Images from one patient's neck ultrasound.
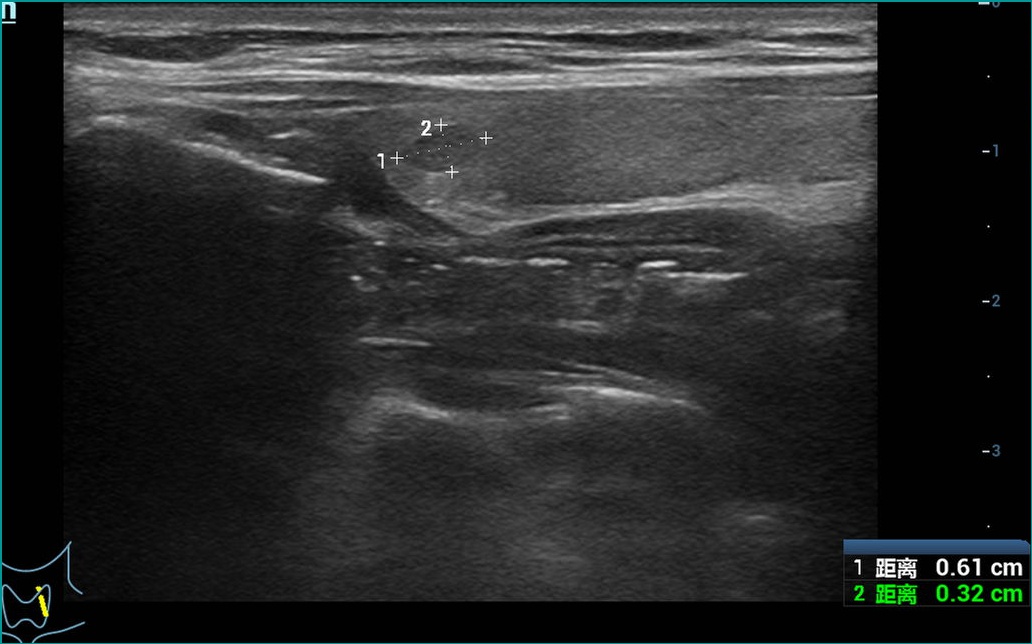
Image 1: Grey-scale, longitudinal, with calipers.
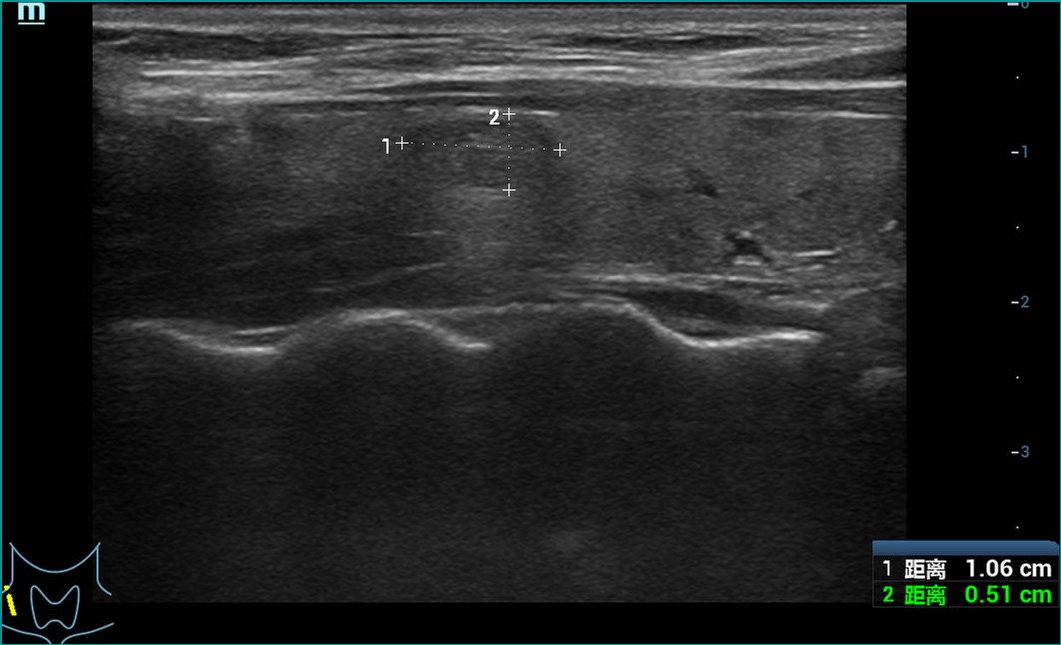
Image 2: Grey-scale, with calipers.
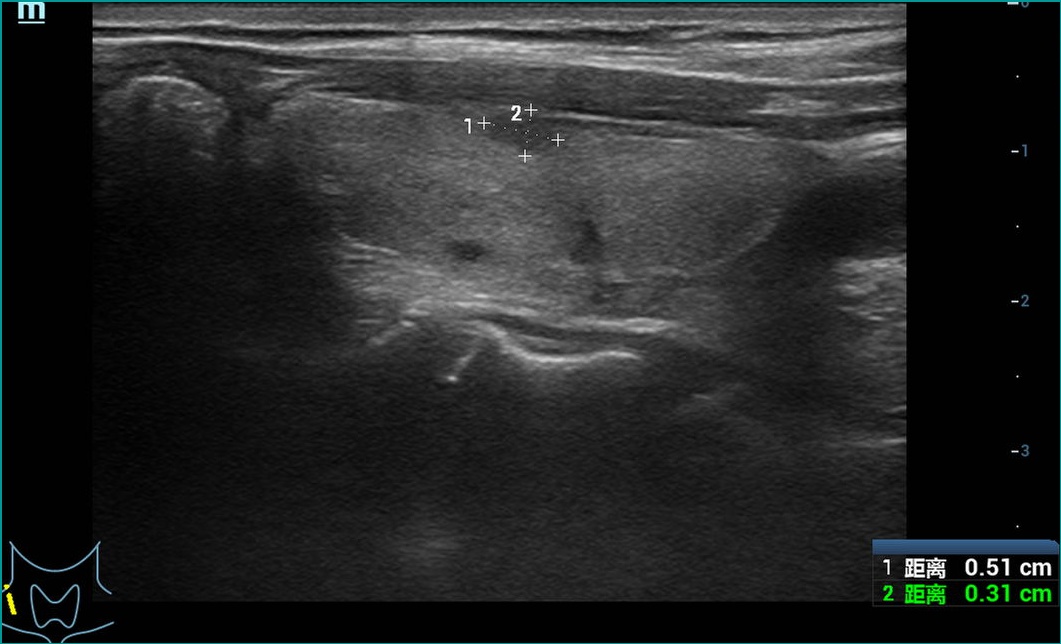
Image 3: Grey-scale, with calipers.
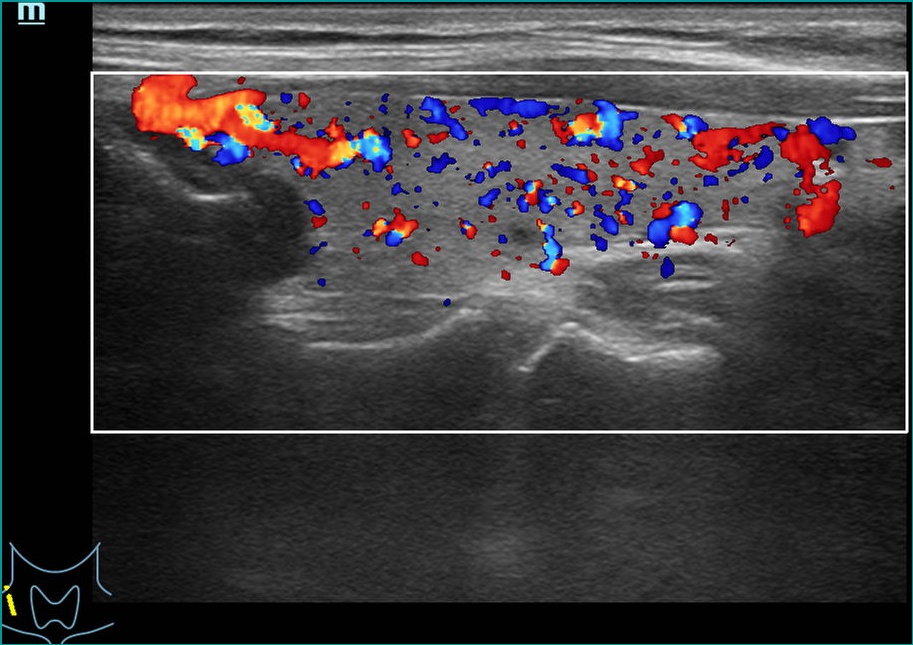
Image 4: Colour Doppler, longitudinal.
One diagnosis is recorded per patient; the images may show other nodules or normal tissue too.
Pathology outcome: benign.